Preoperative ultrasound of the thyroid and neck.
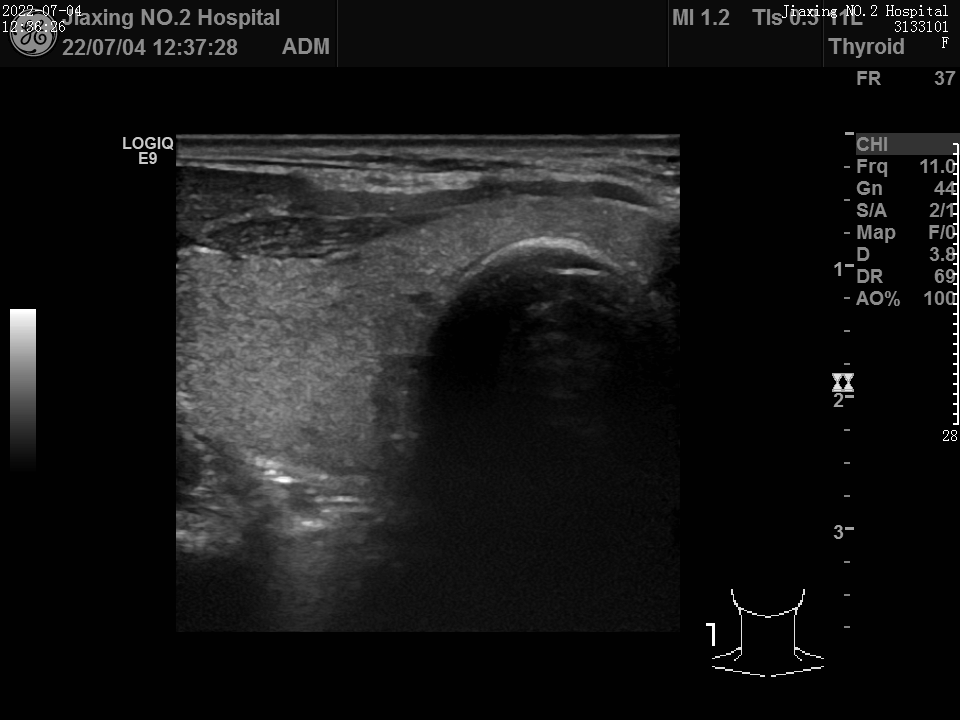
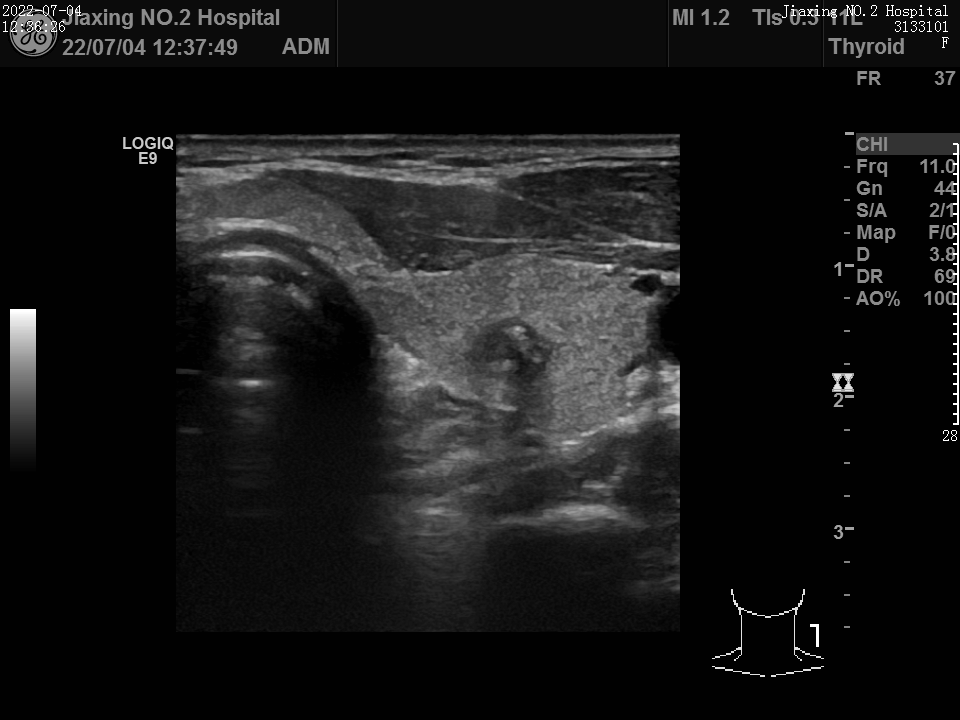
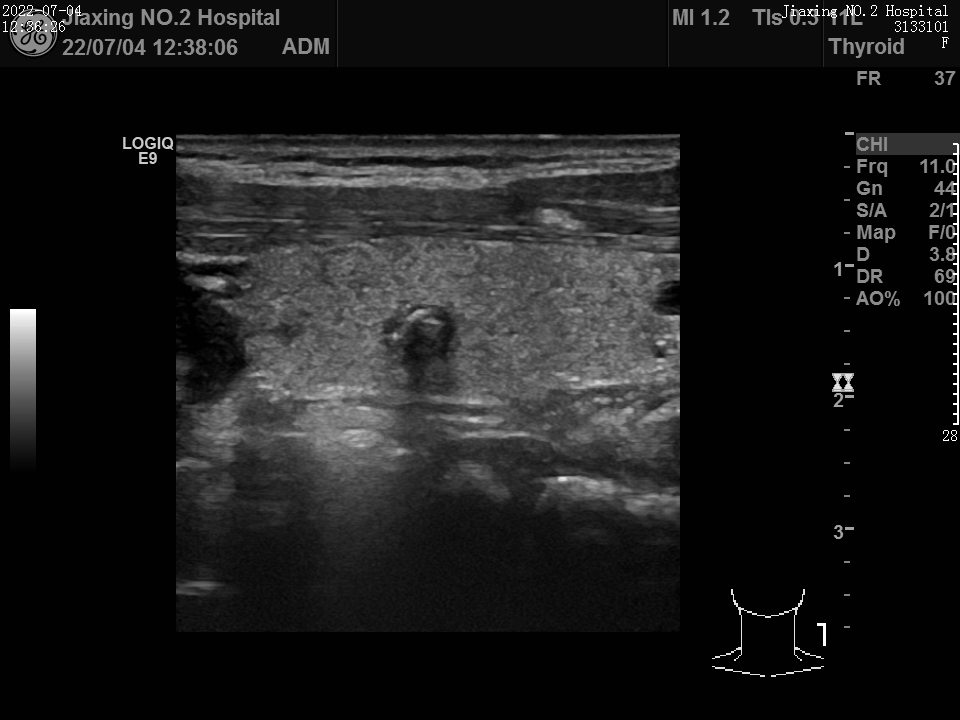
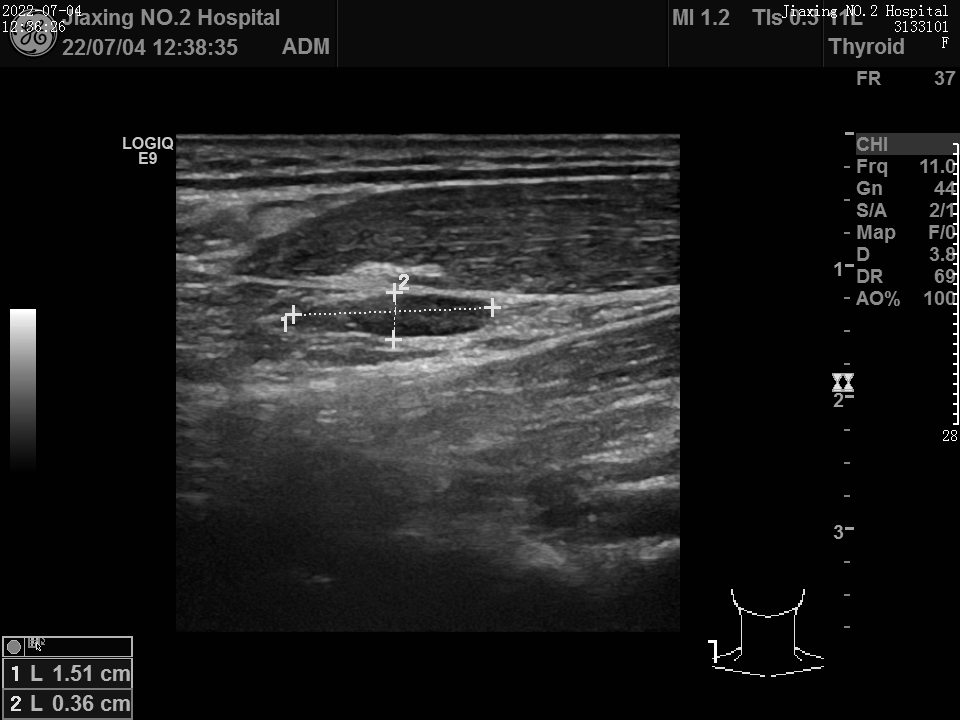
B-mode: all images. Transverse: images 1 and 2. Calipers on image 4.
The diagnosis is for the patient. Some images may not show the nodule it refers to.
Postoperative pathology: malignant.